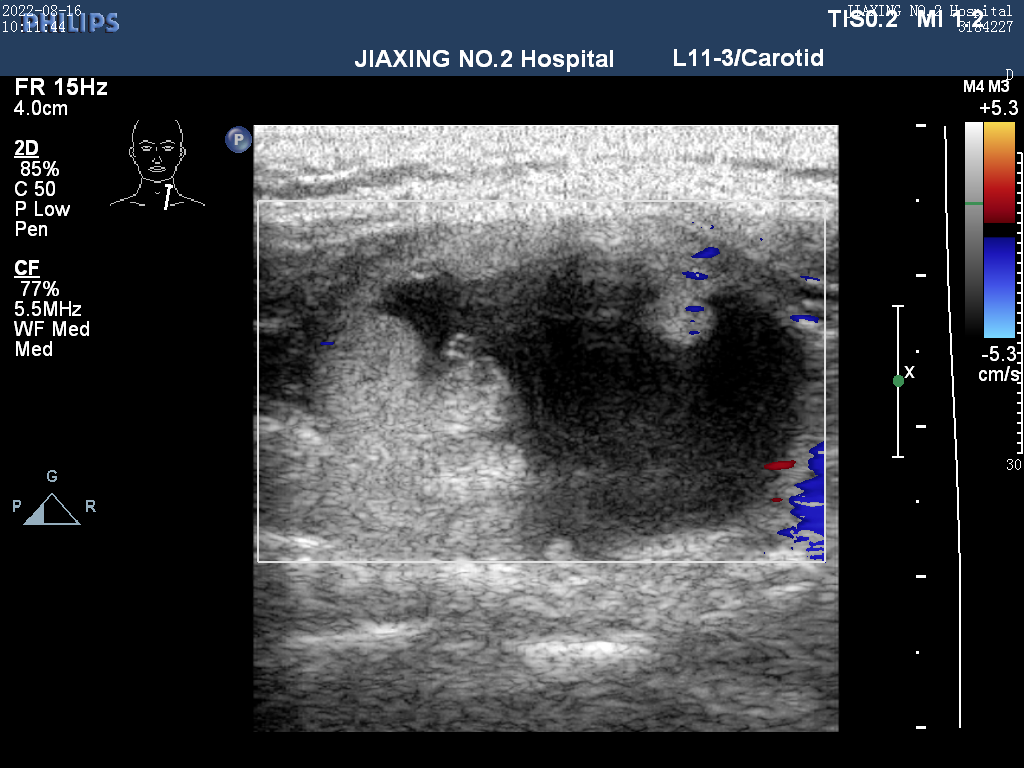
Neck ultrasound for thyroid disease.
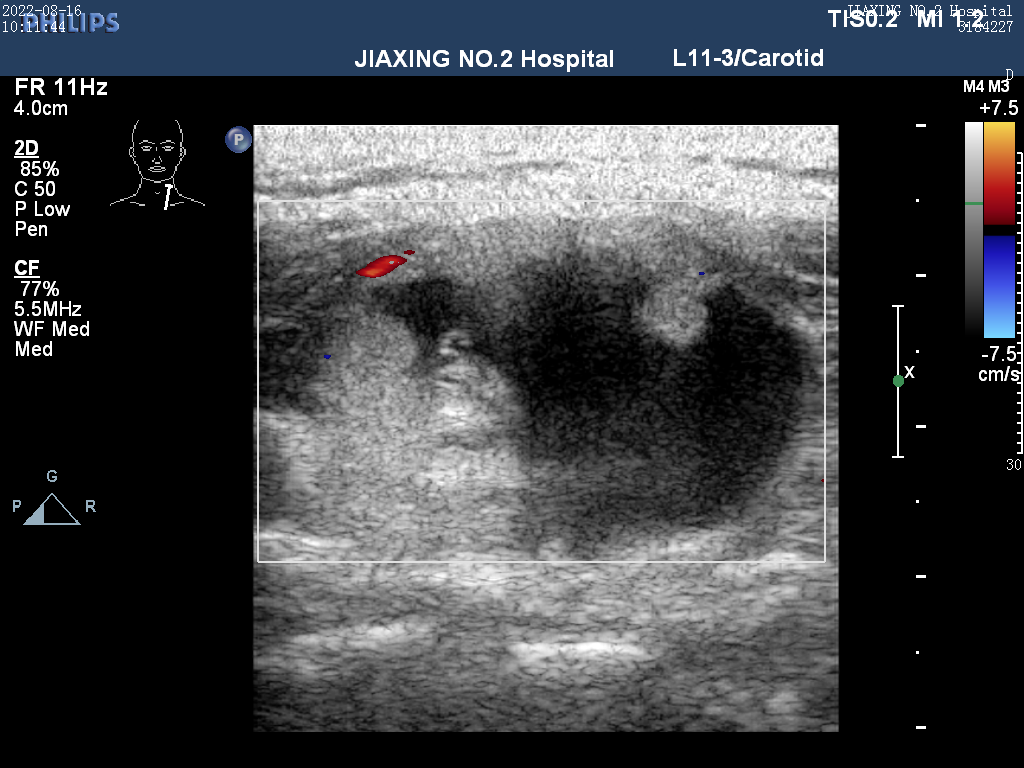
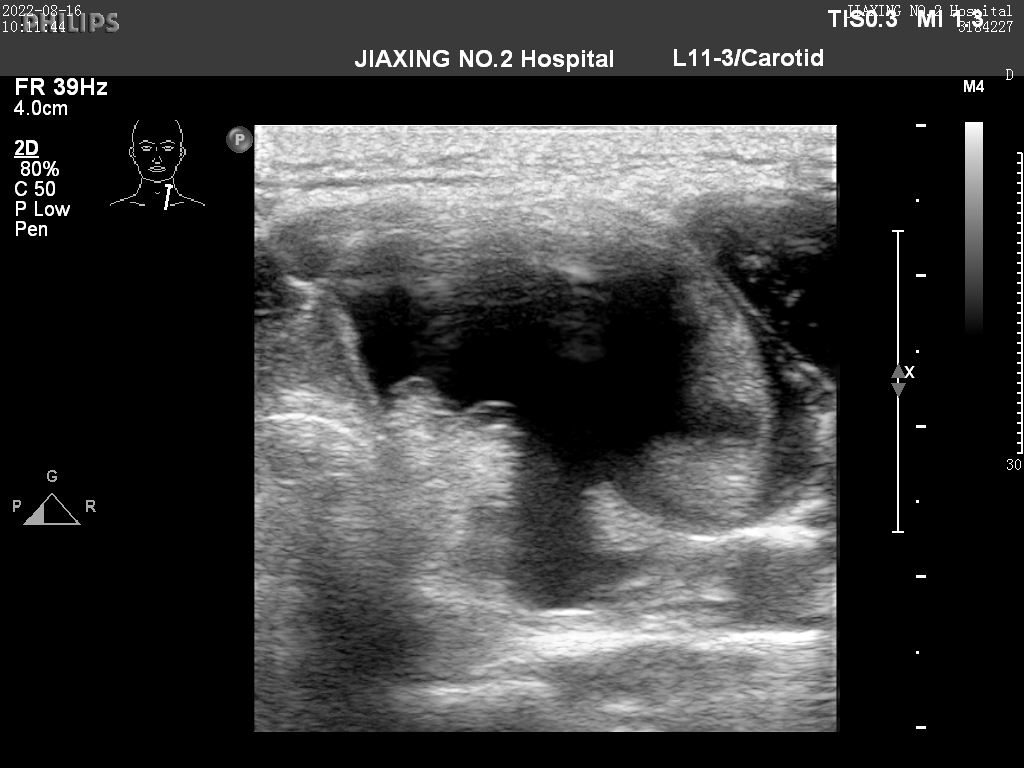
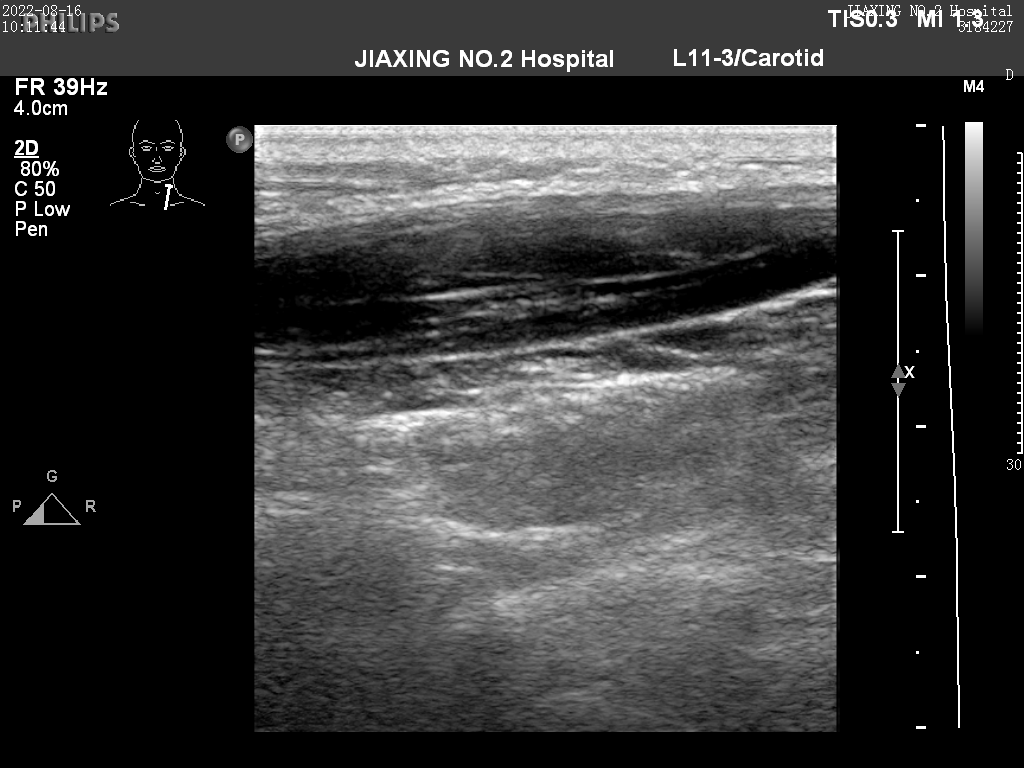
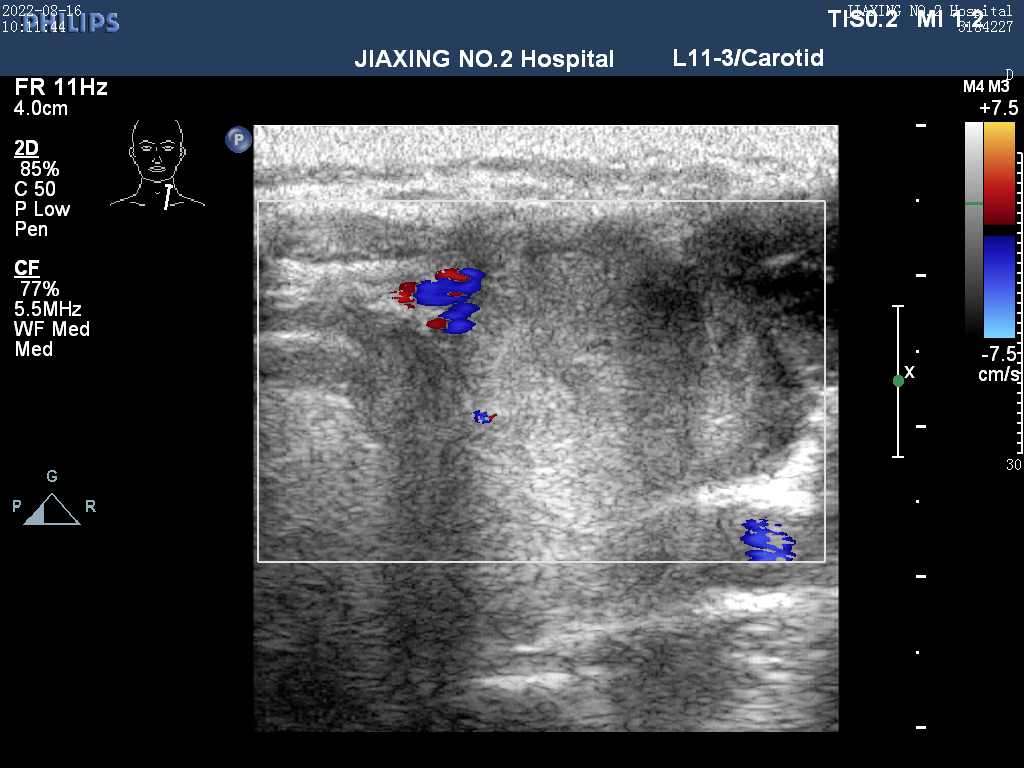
Grey-scale: images 3 and 4. Colour Doppler: images 1, 2 and 5. No calipers are shown.
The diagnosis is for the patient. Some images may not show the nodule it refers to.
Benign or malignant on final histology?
The patient had thyroid surgery, and histology showed benign disease.